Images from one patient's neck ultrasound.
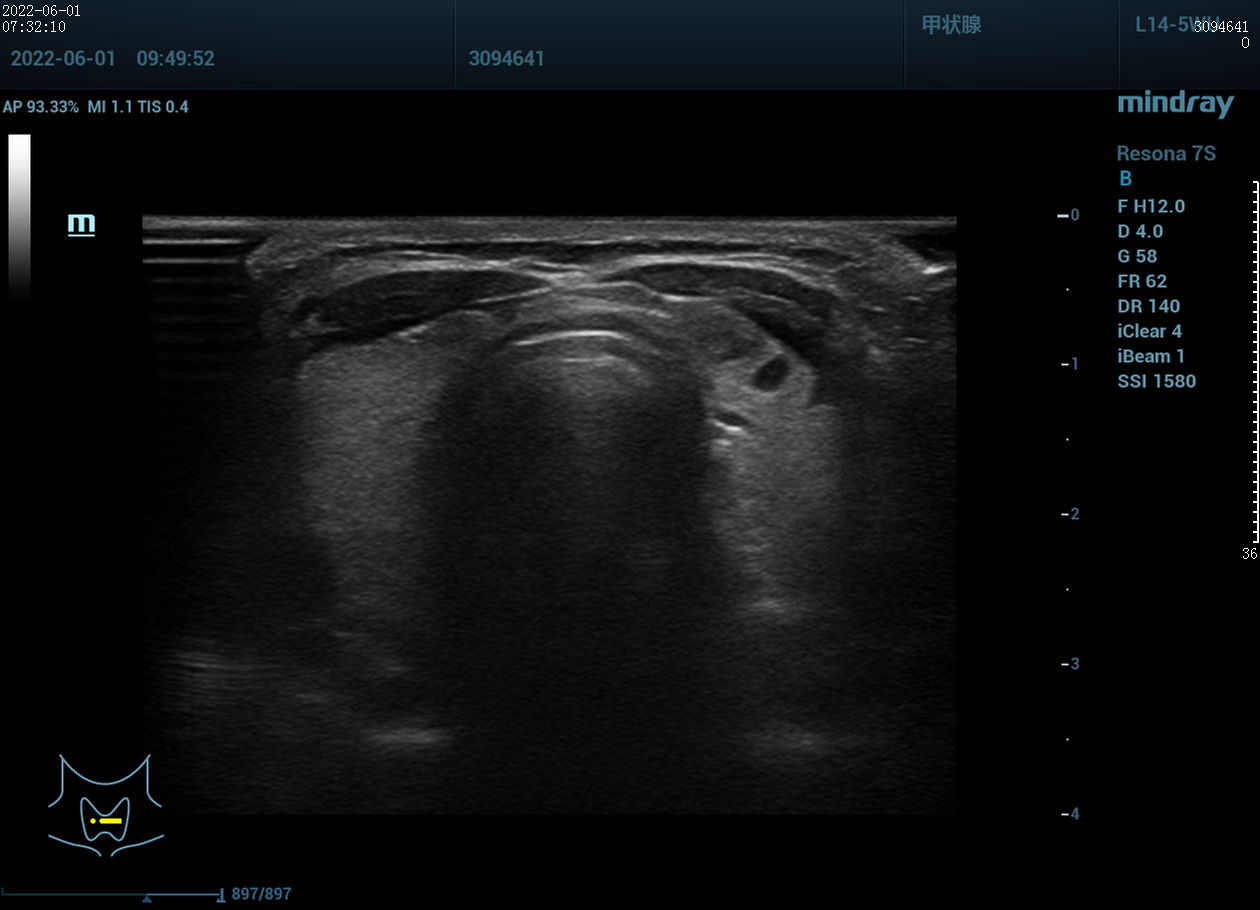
Image 1: B-mode, transverse.
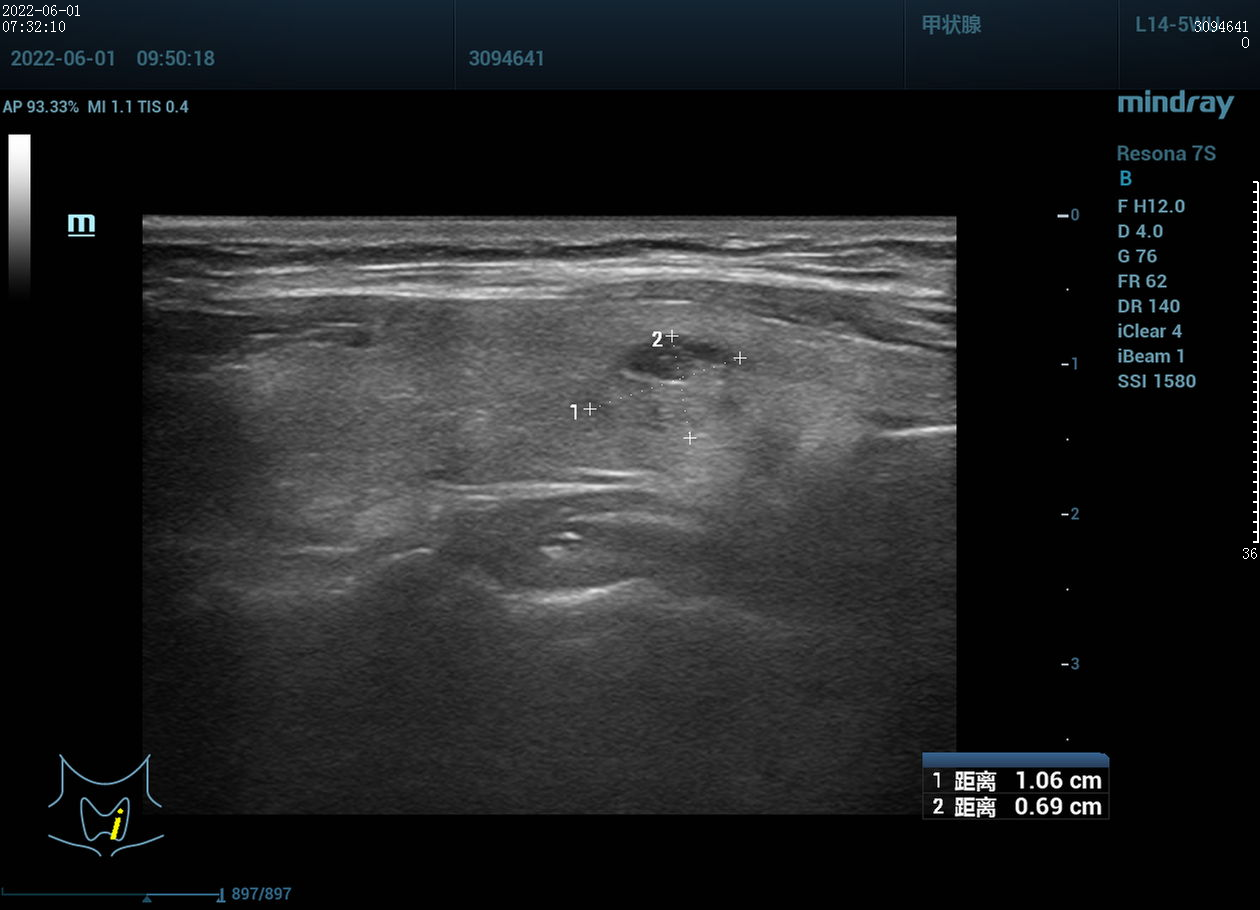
Image 2: B-mode, longitudinal, calipers placed.
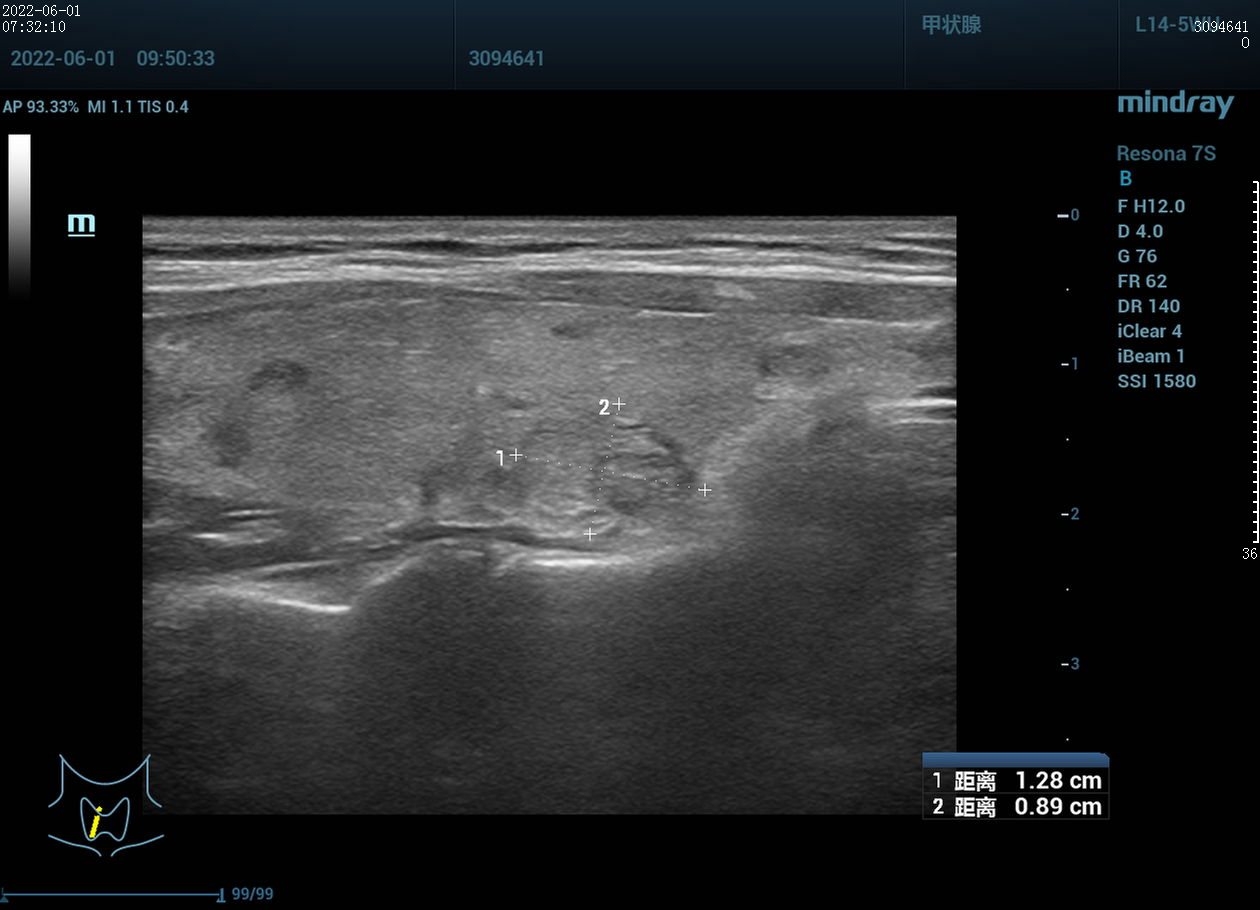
Image 3: B-mode, longitudinal, calipers placed.
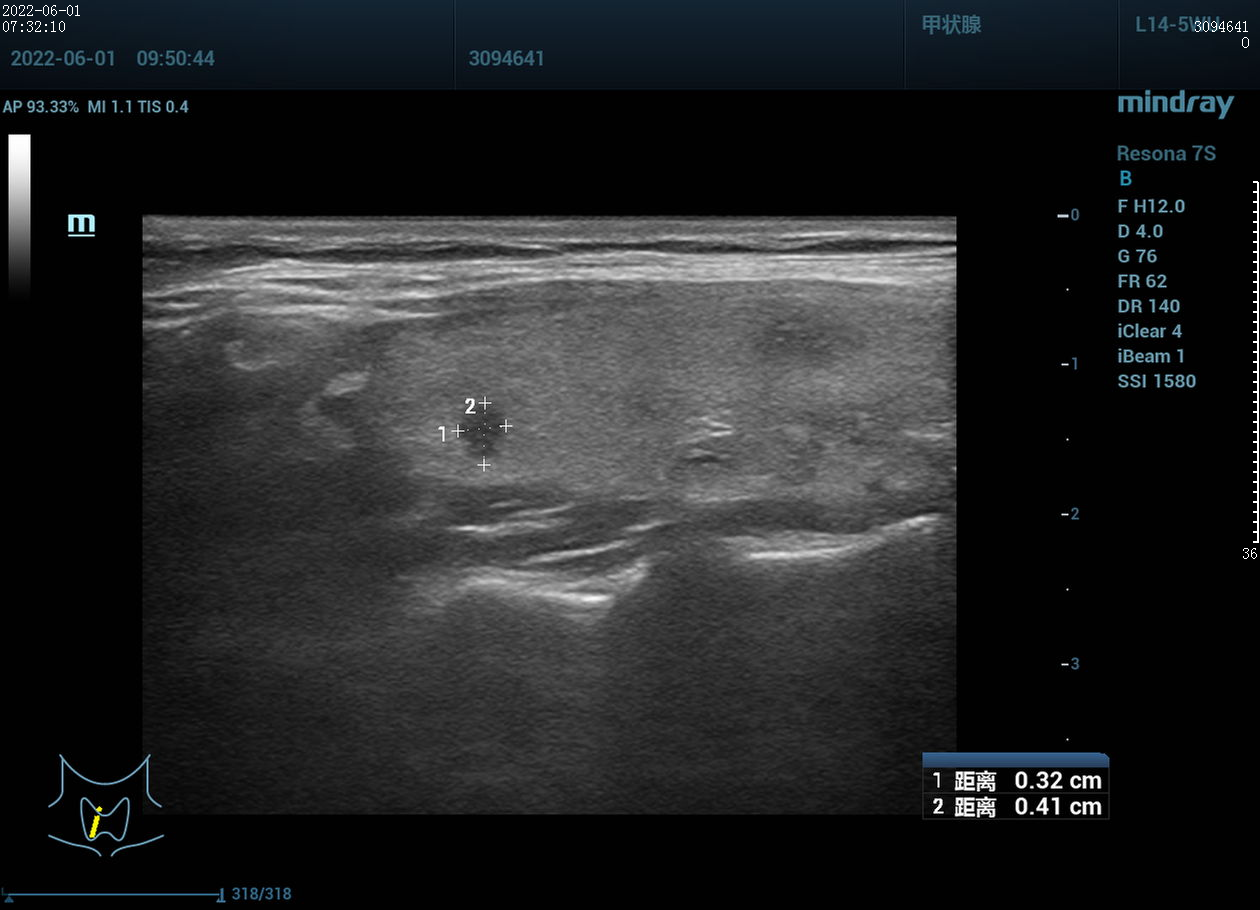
Image 4: B-mode, longitudinal, calipers placed.
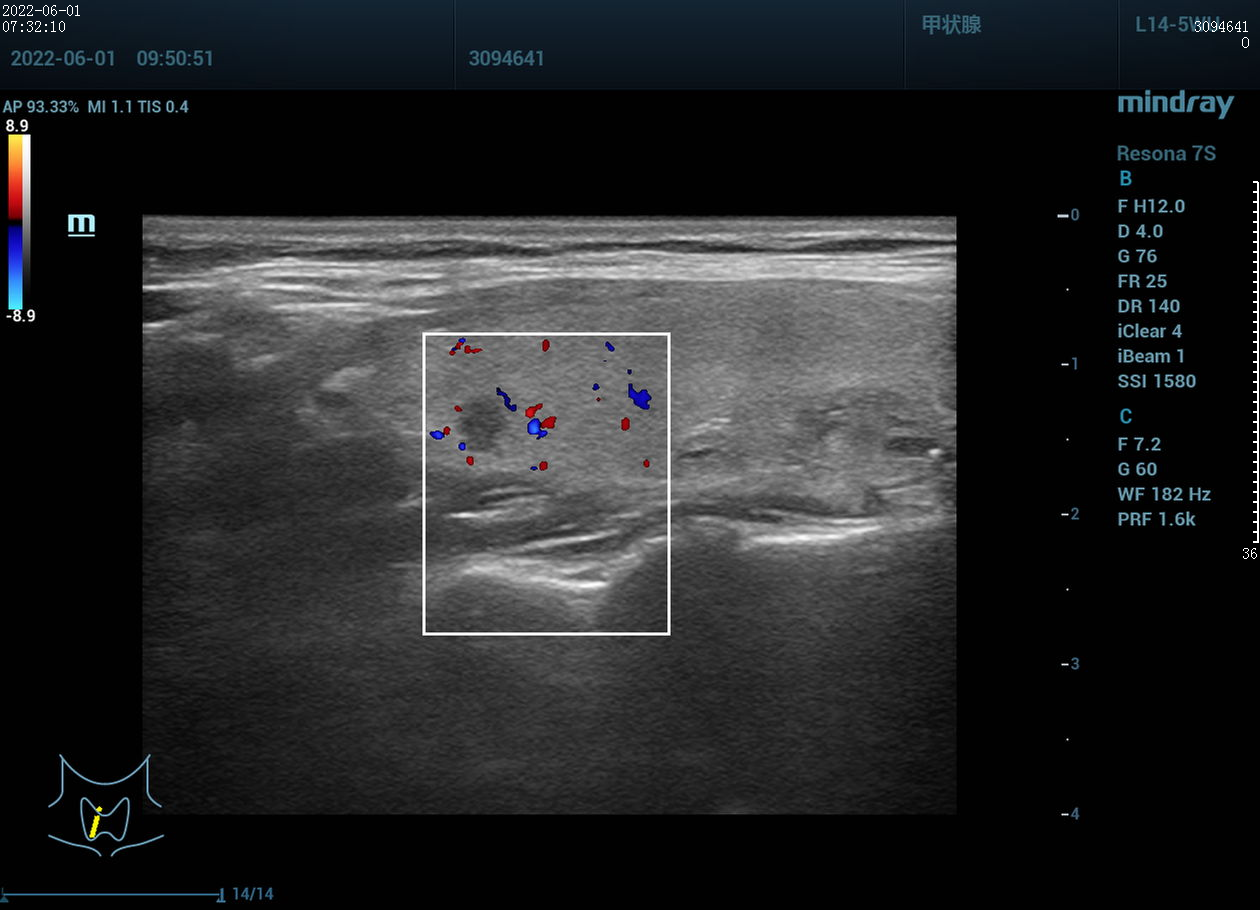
Image 5: Colour flow Doppler, longitudinal.
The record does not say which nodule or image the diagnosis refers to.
Pathology outcome: malignant.